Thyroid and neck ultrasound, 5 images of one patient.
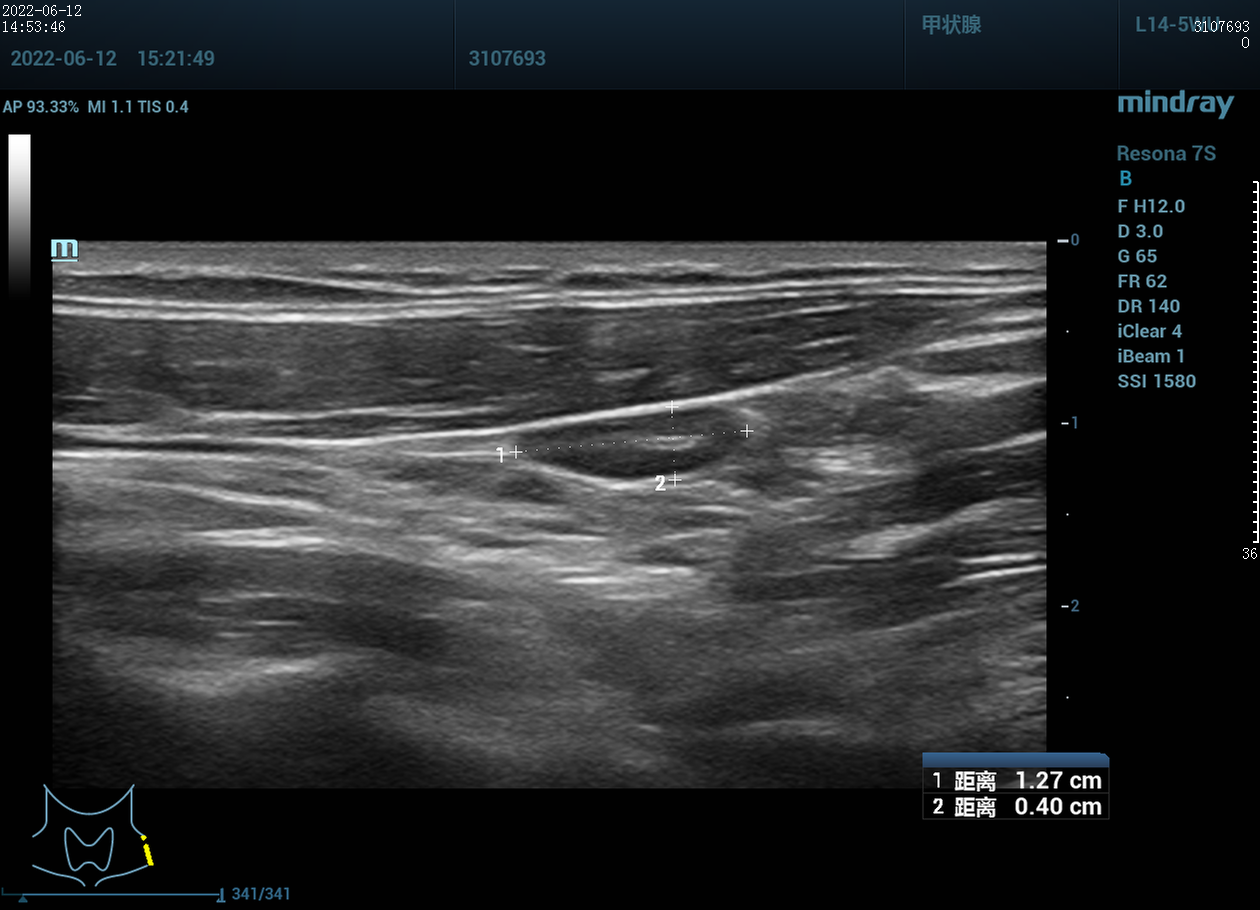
Image 1: Grey-scale, calipers placed.
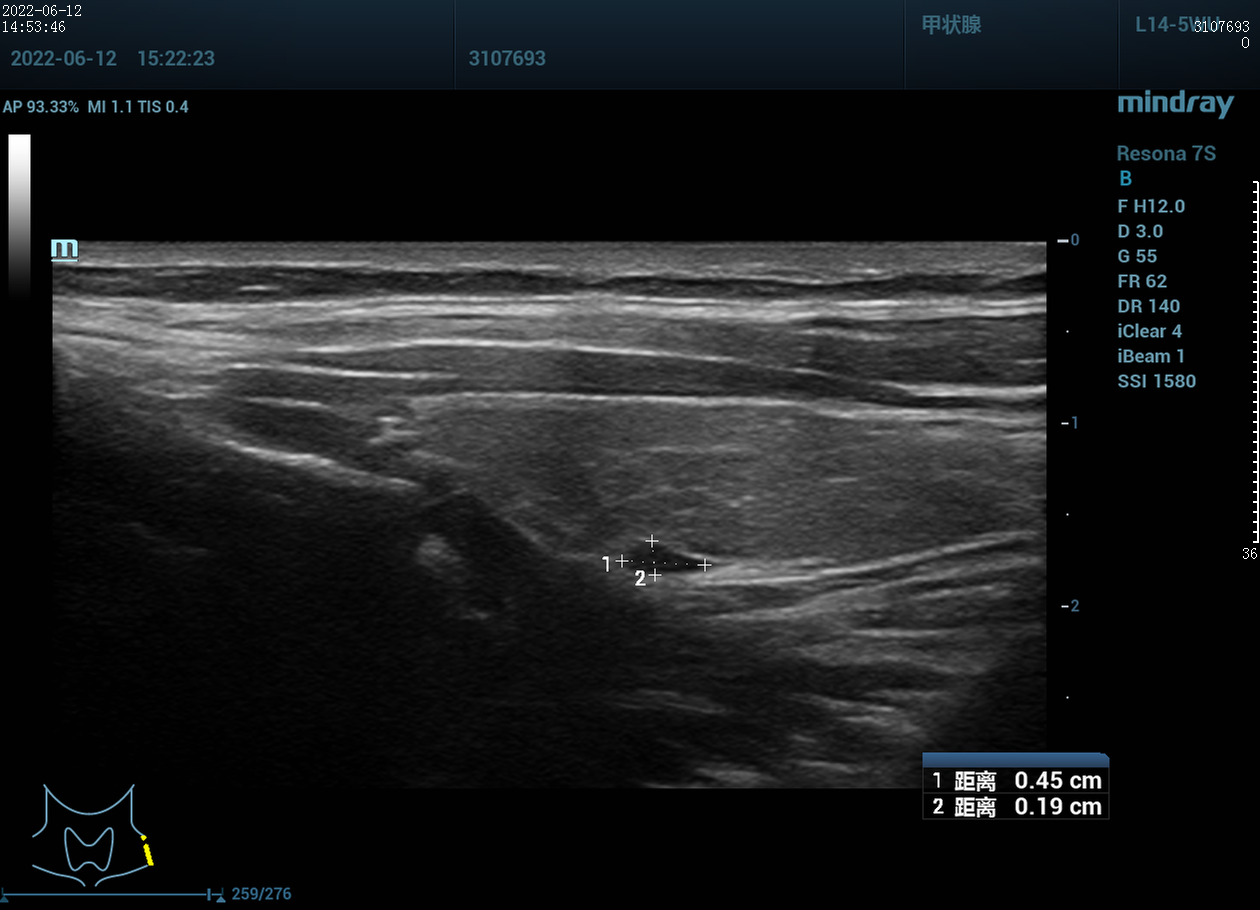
Image 2: Grey-scale, calipers placed.
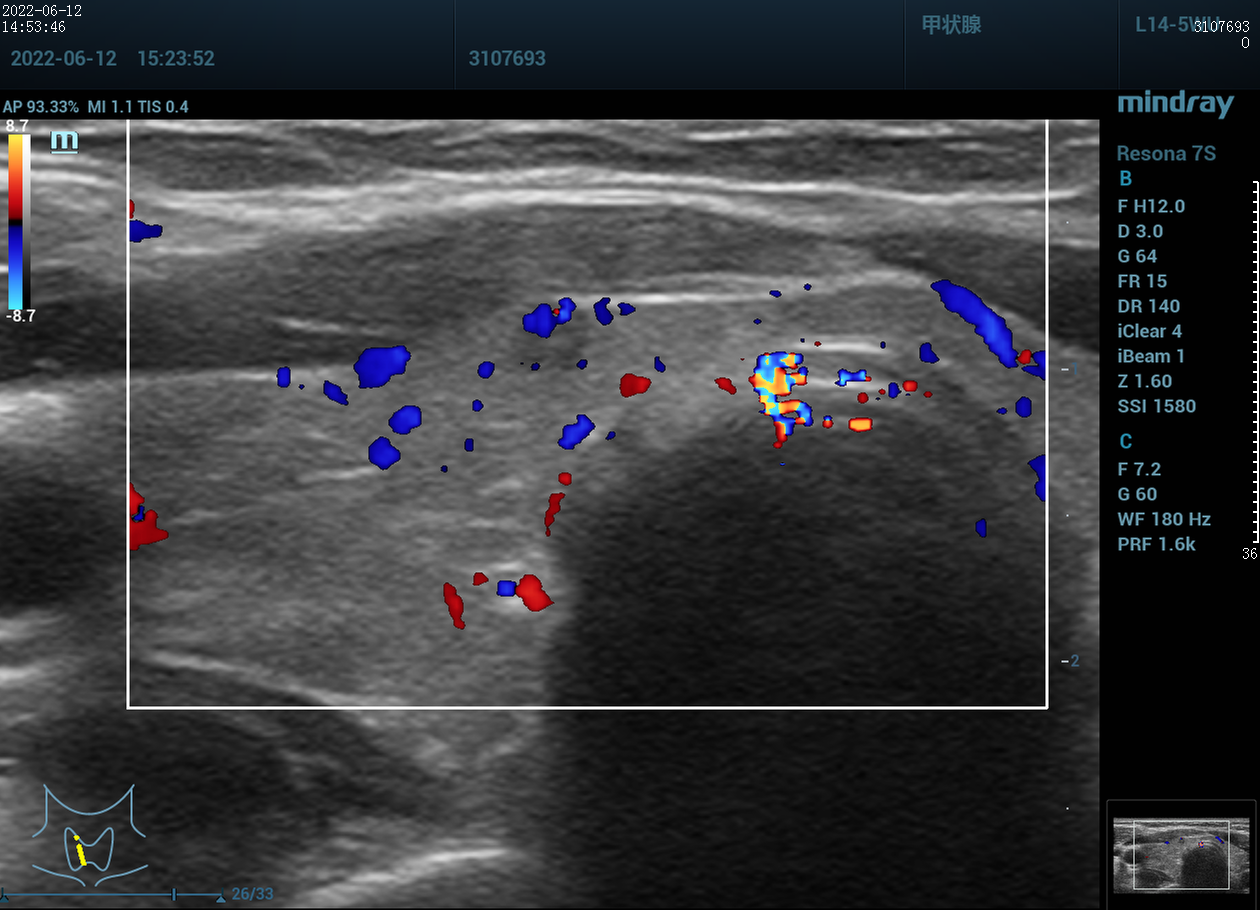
Image 3: Colour flow Doppler.
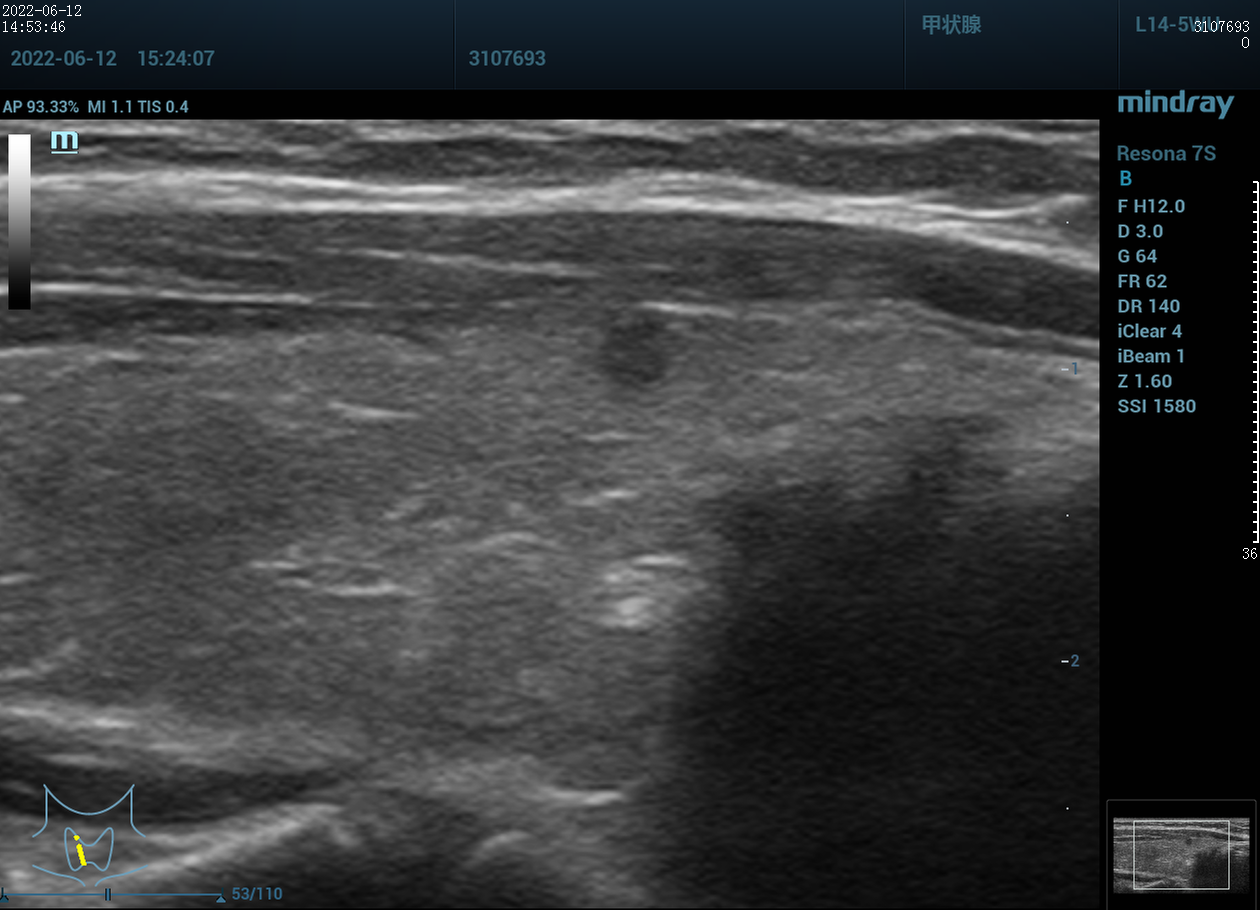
Image 4: Grey-scale, longitudinal.
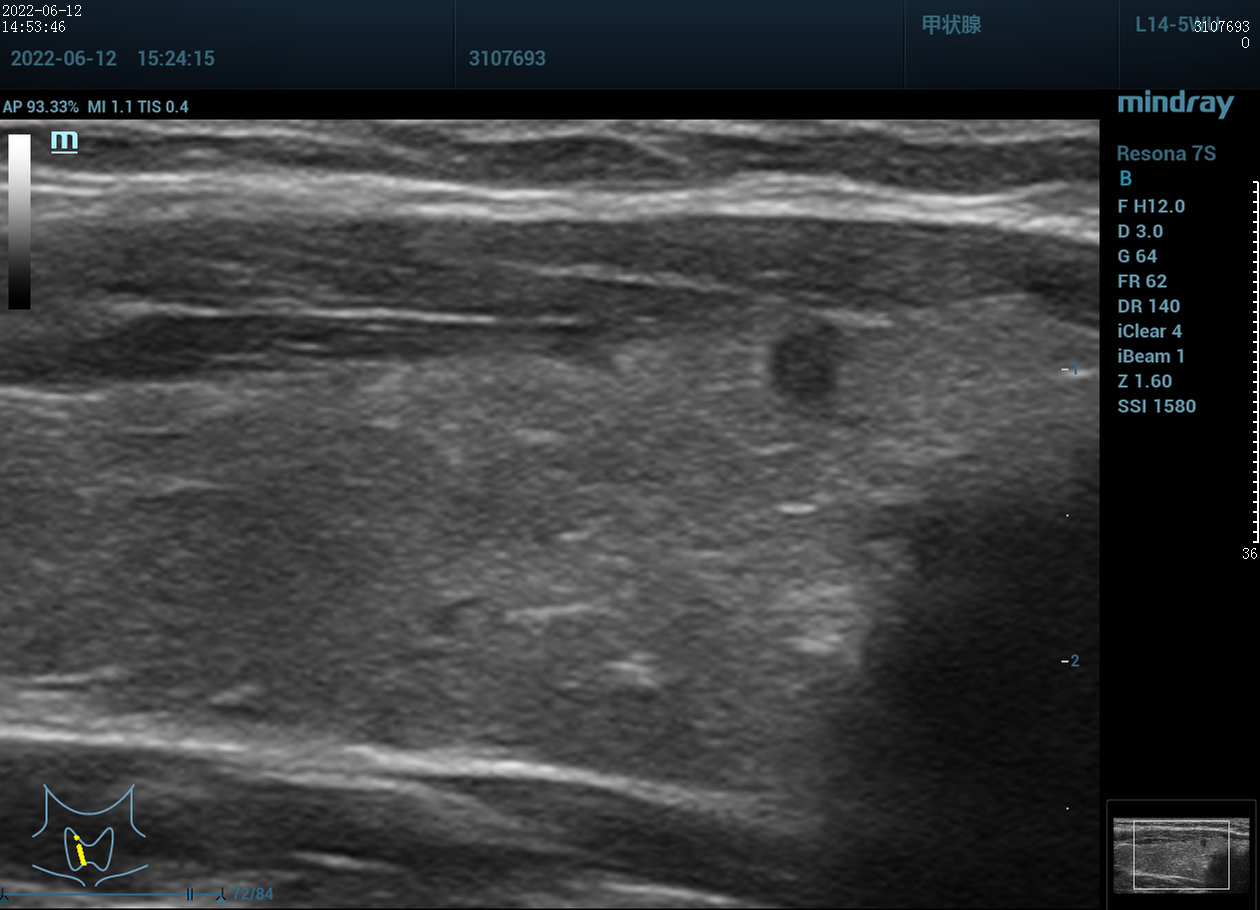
Image 5: Grey-scale, longitudinal.
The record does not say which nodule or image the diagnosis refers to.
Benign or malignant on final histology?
Final histological diagnosis after thyroidectomy: malignant.